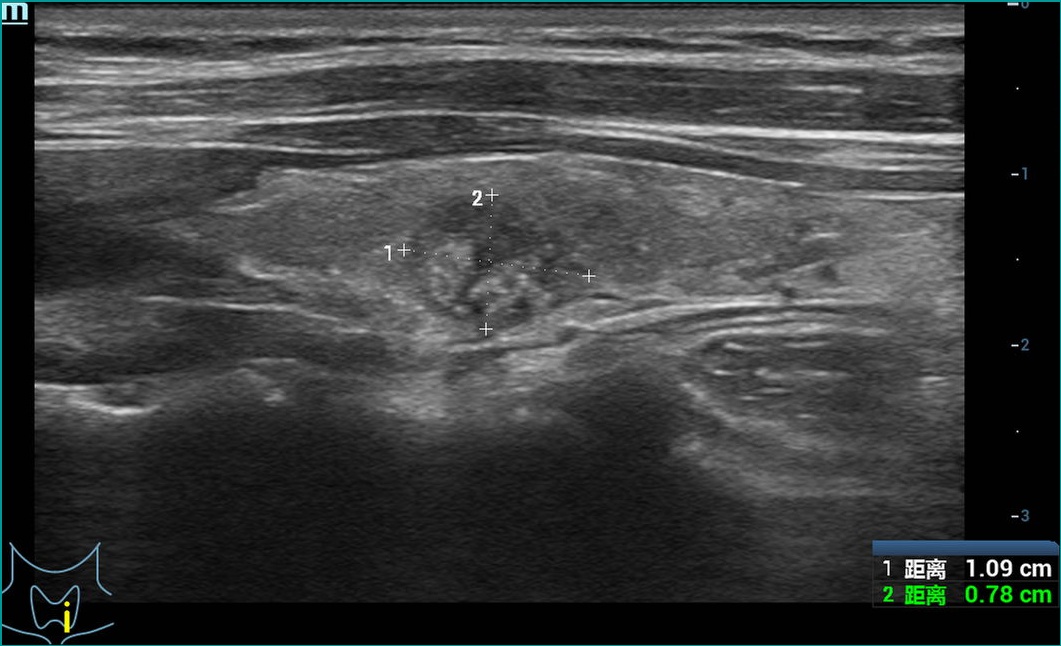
Neck ultrasound for thyroid disease.
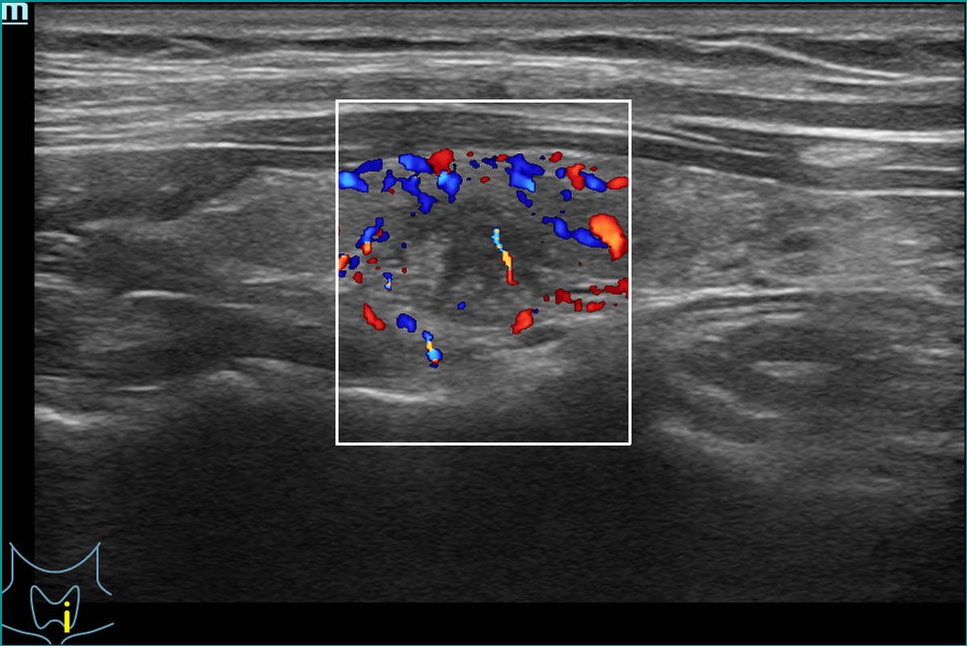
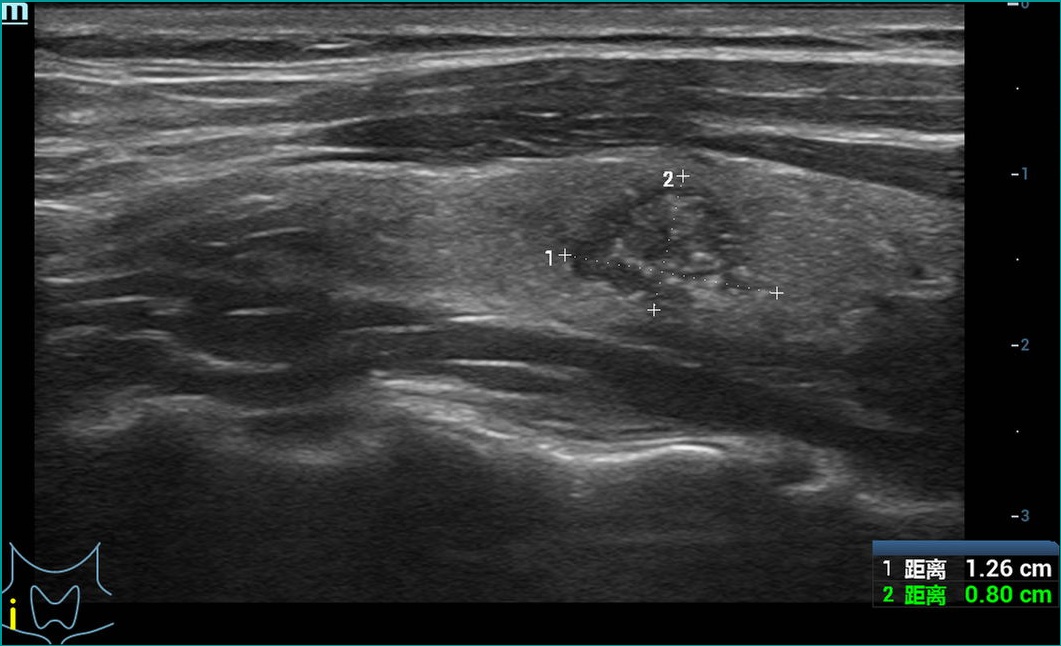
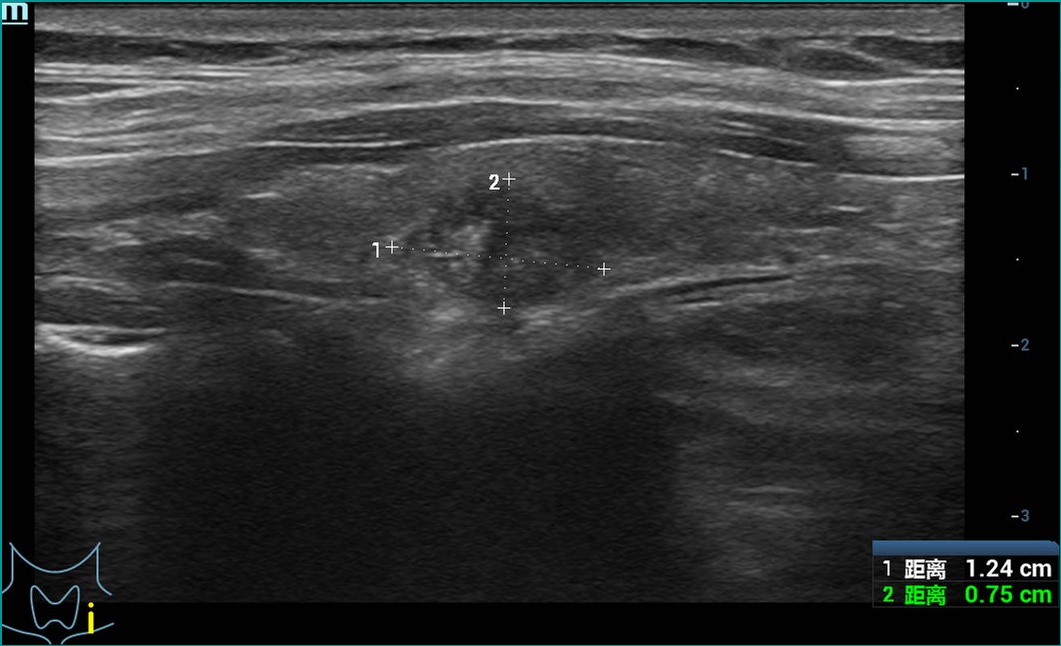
B-mode: images 1, 3 and 4. Colour flow Doppler: image 2. Longitudinal: all images. Calipers on images 1, 3 and 4.
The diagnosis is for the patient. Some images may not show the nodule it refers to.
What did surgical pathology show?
Surgical histology: malignant.